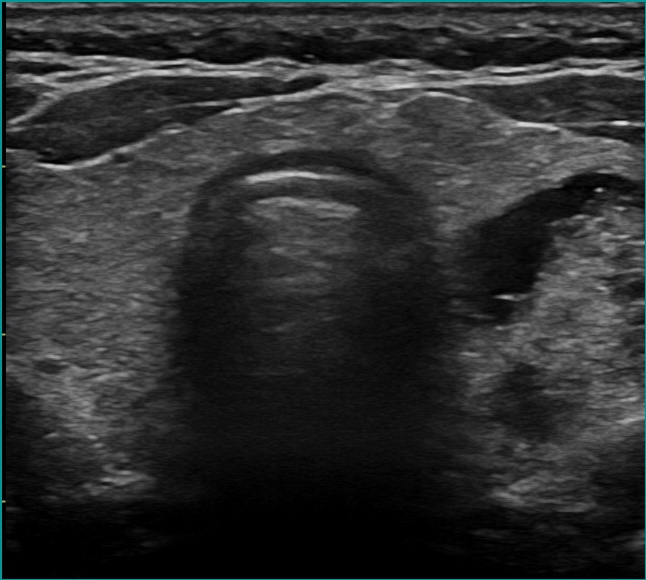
Thyroid and neck sonography.
Image 1: Grey-scale, transverse.
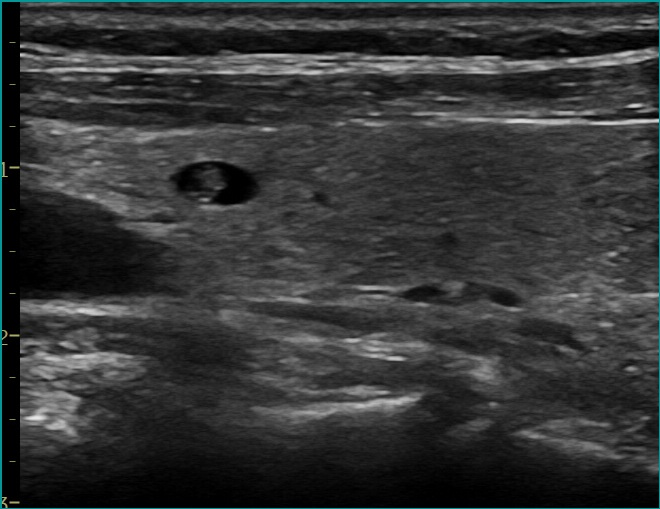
Image 2: Grey-scale, longitudinal.
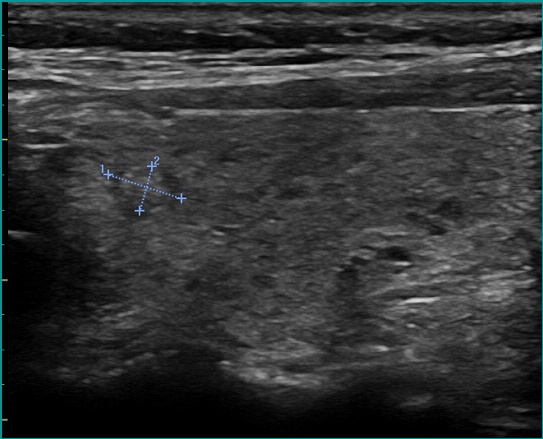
Image 3: Grey-scale, longitudinal, with calipers.
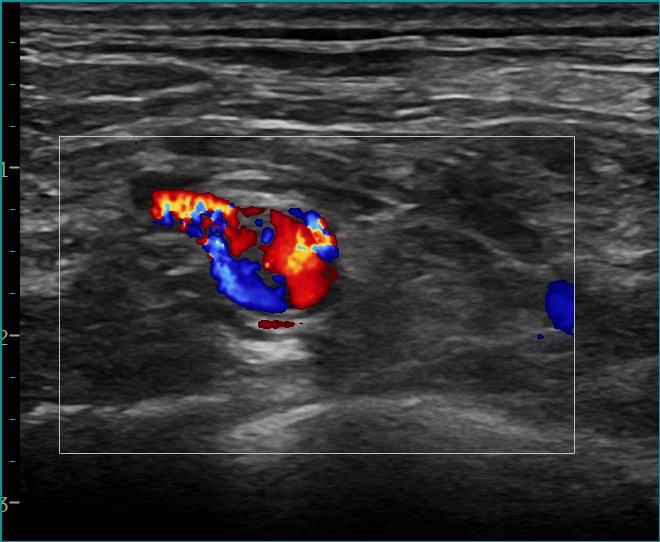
Image 4: Colour Doppler.
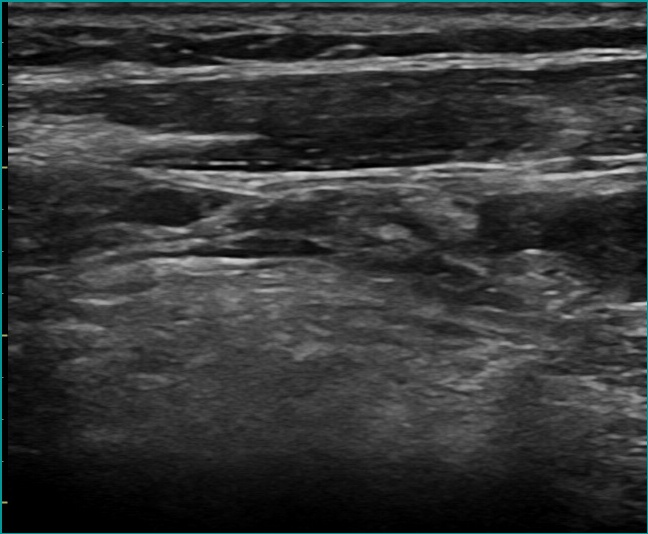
Image 5: Grey-scale.
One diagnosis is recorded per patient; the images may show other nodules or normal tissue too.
Histology (surgical specimen): malignant.